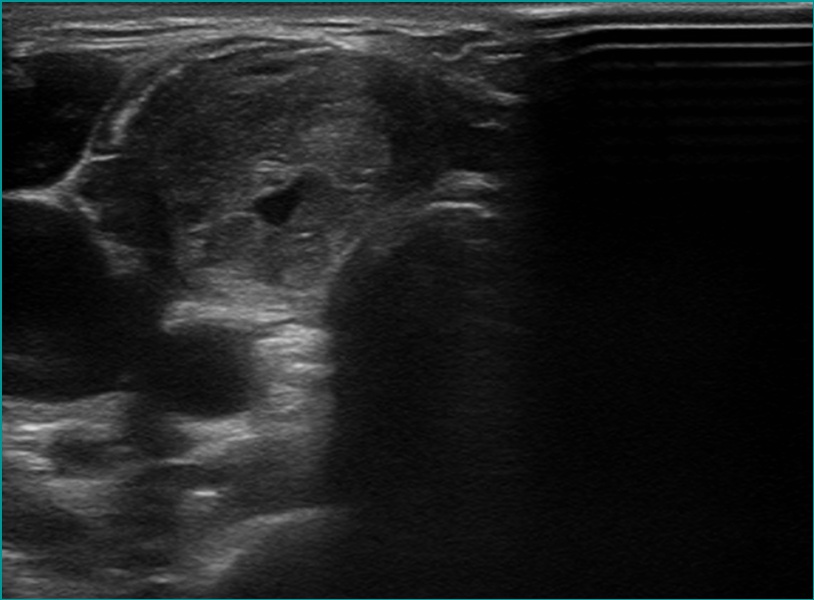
Thyroid ultrasound examination, with neck views.
Image 1: Grey-scale, transverse.
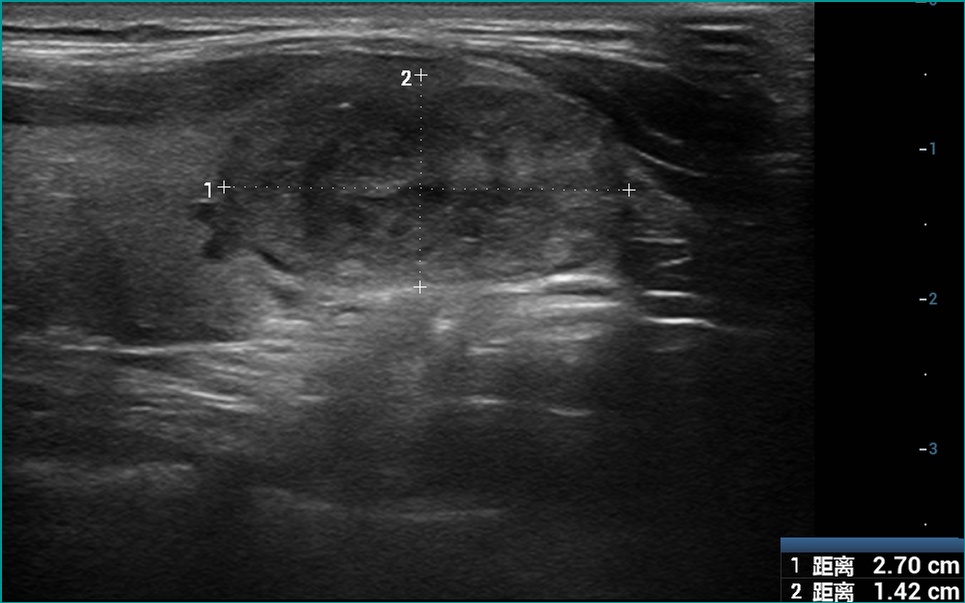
Image 2: Grey-scale, longitudinal, calipers placed.
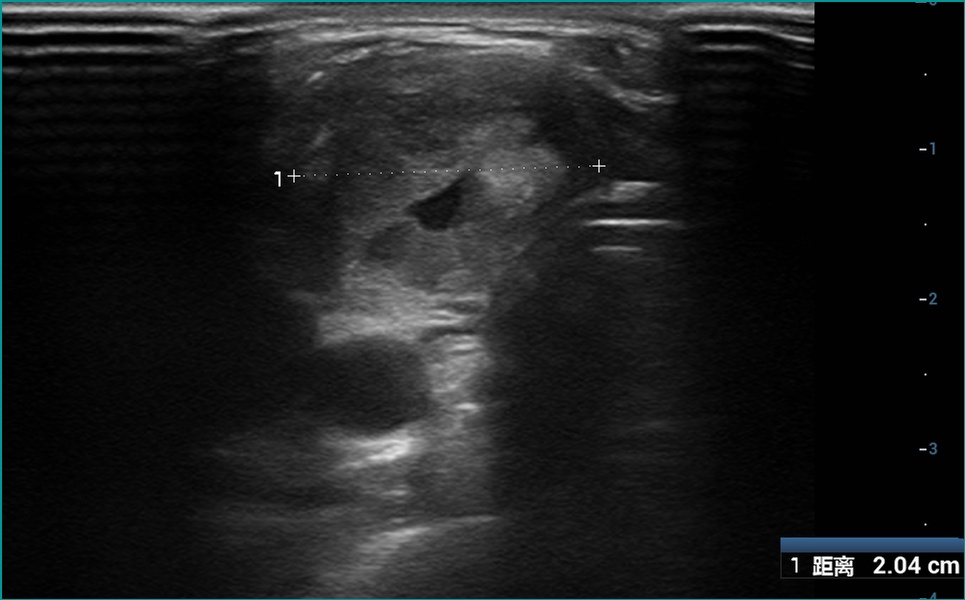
Image 3: Grey-scale, calipers placed.
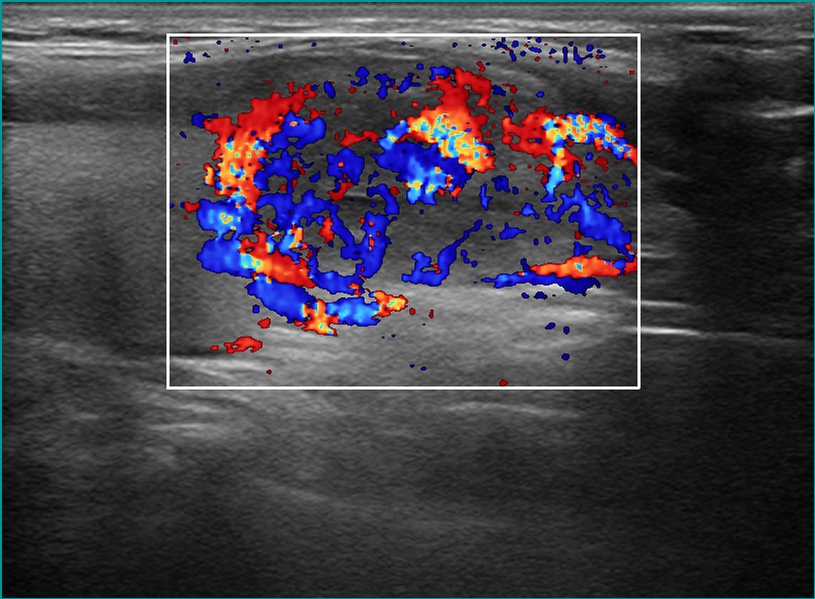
Image 4: Colour flow Doppler, longitudinal.
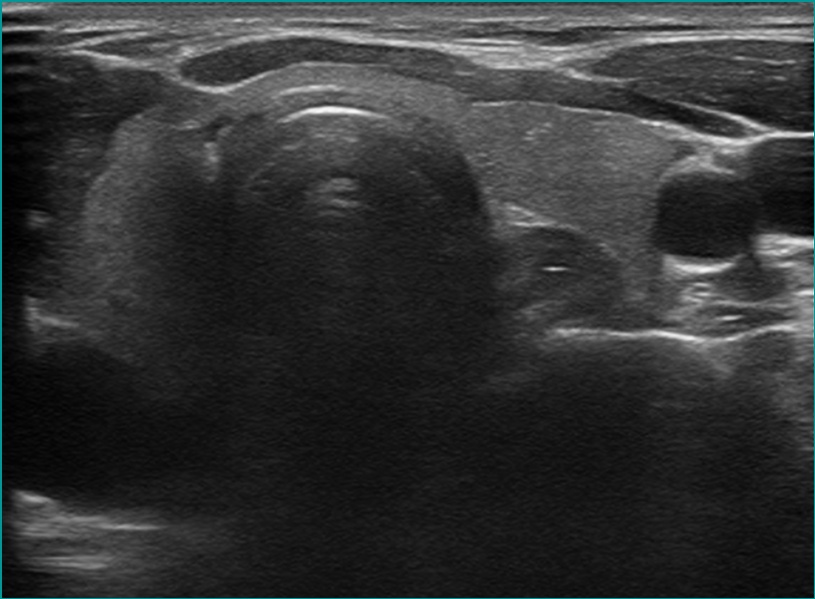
Image 5: Grey-scale, transverse.
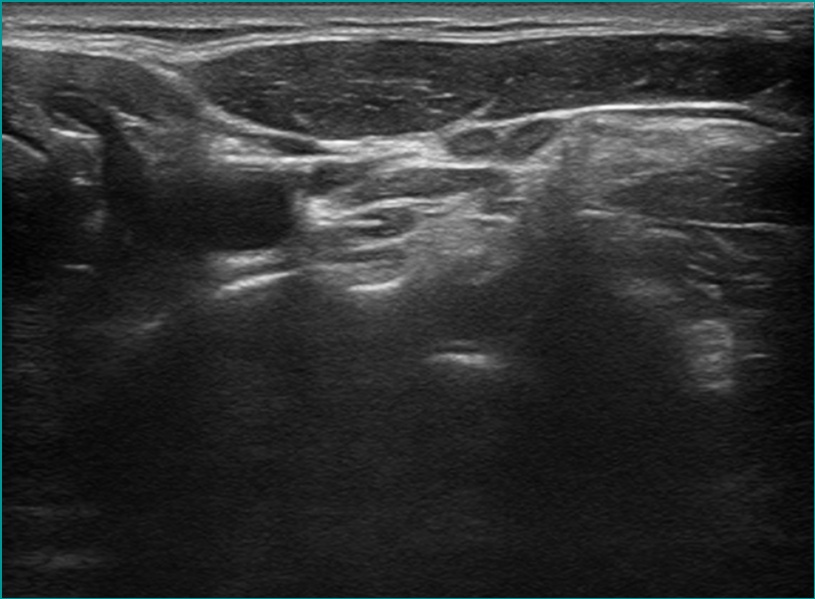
Image 6: Grey-scale.
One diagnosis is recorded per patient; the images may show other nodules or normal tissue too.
The thyroid tissue removed at surgery was malignant on histology.